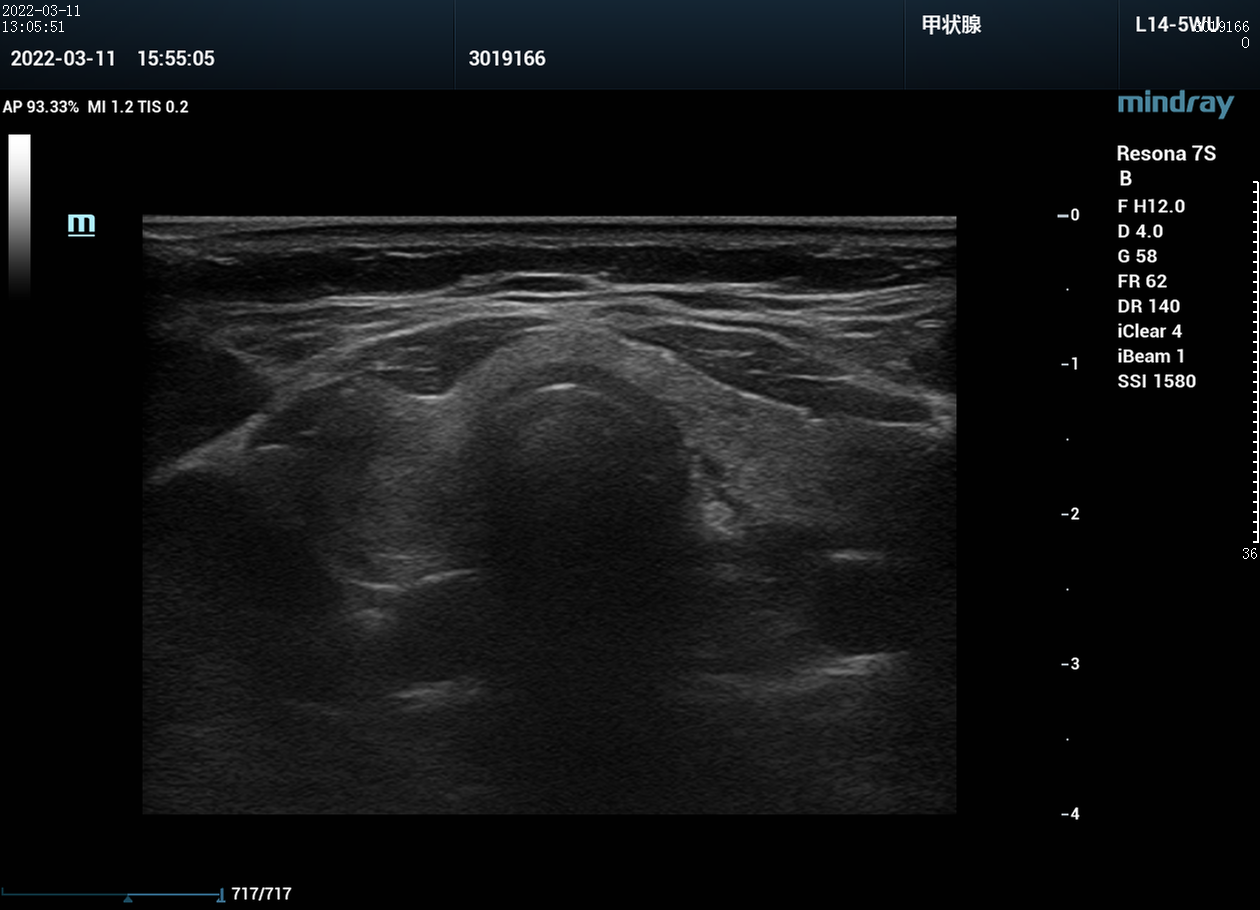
Thyroid ultrasound examination, with neck views.
Image 1: B-mode, transverse.
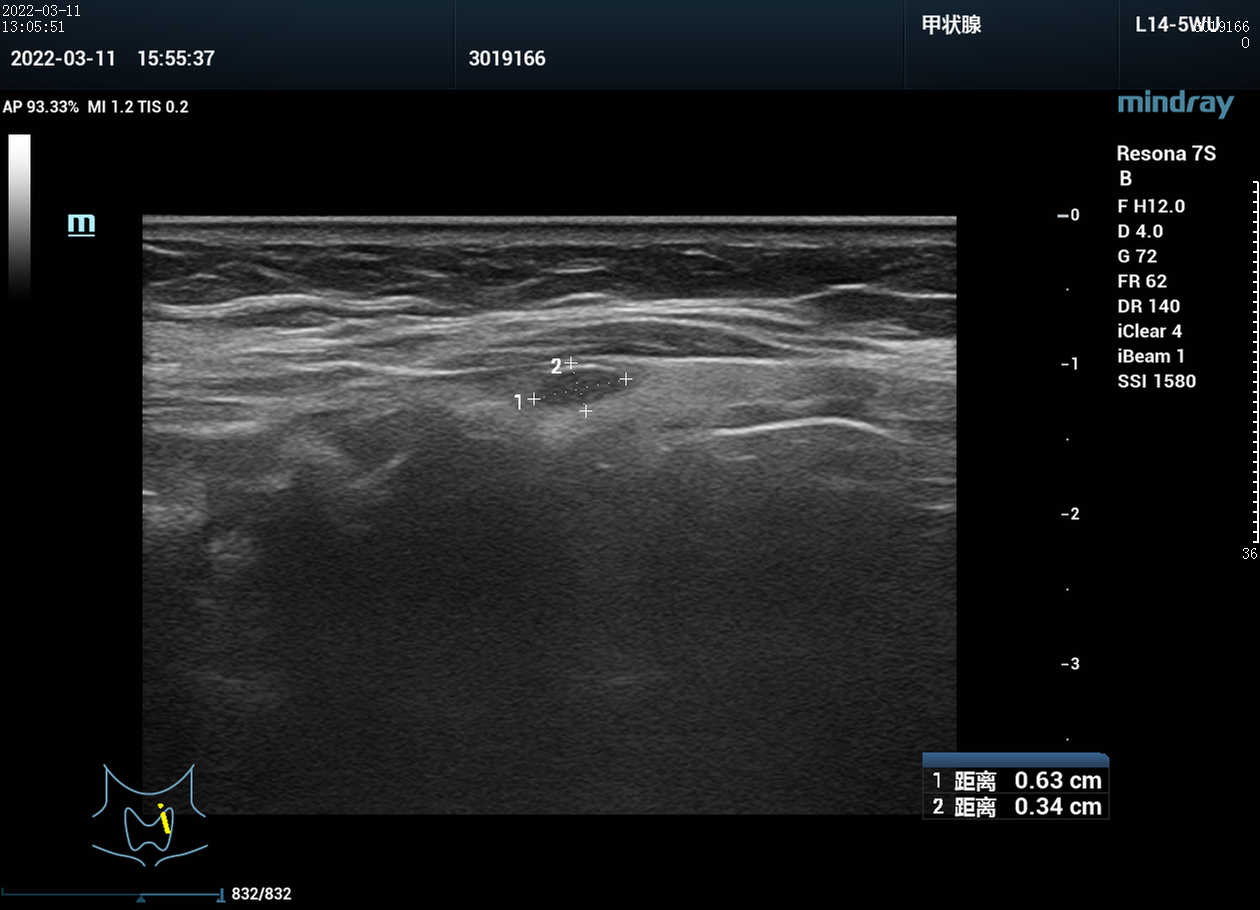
Image 2: B-mode, longitudinal, calipers placed.
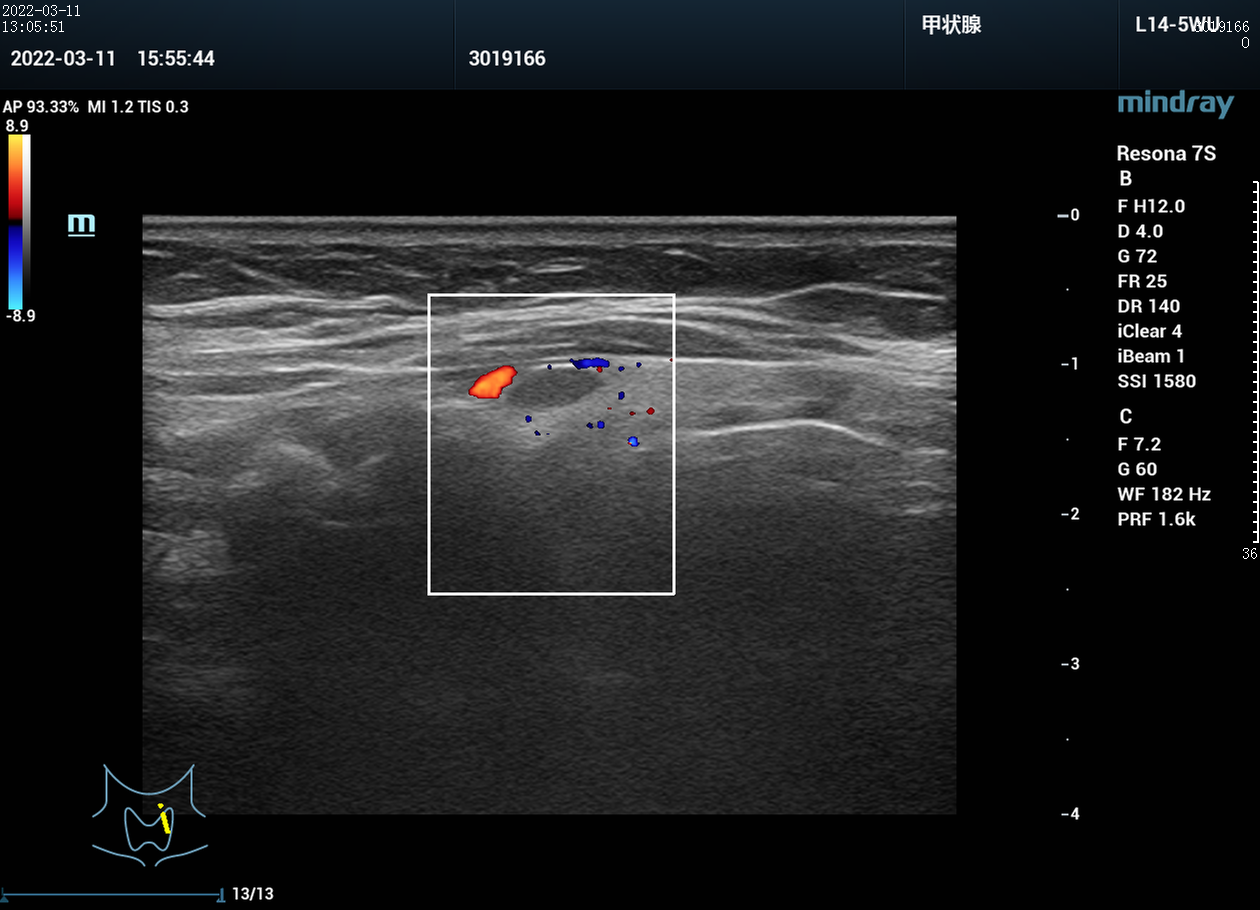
Image 3: Colour Doppler, longitudinal.
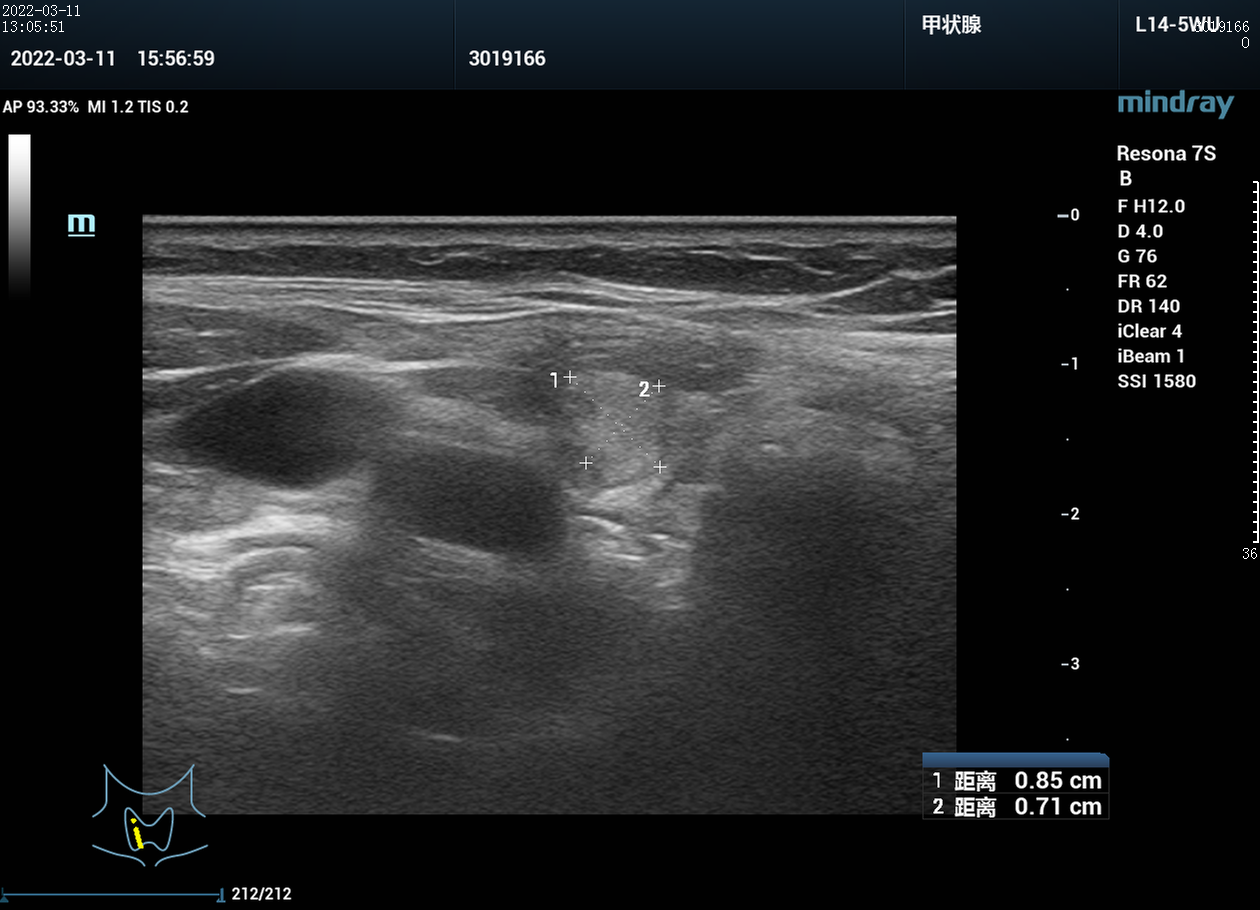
Image 4: B-mode, calipers placed.
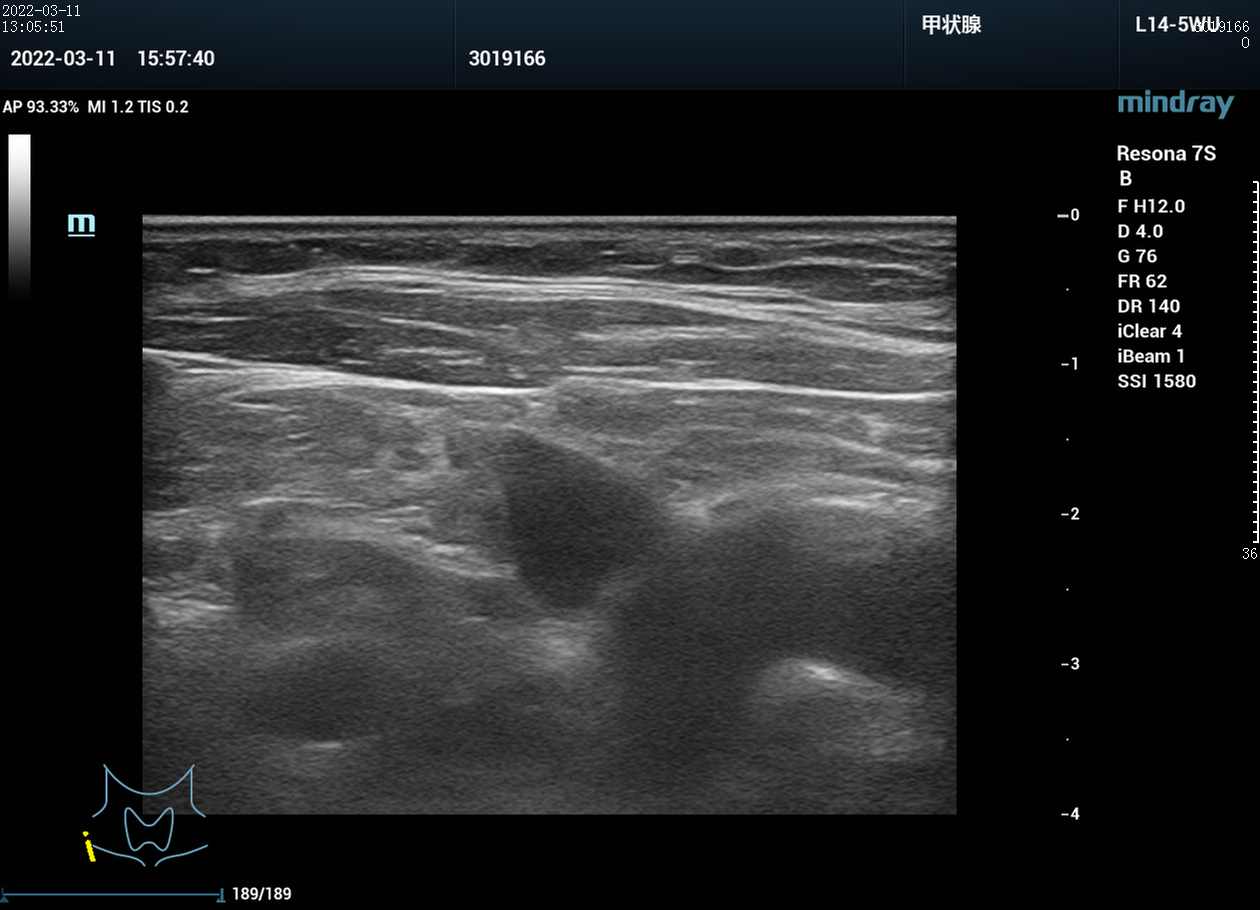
Image 5: B-mode.
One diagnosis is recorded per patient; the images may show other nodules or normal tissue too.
Final histological diagnosis after thyroidectomy: benign.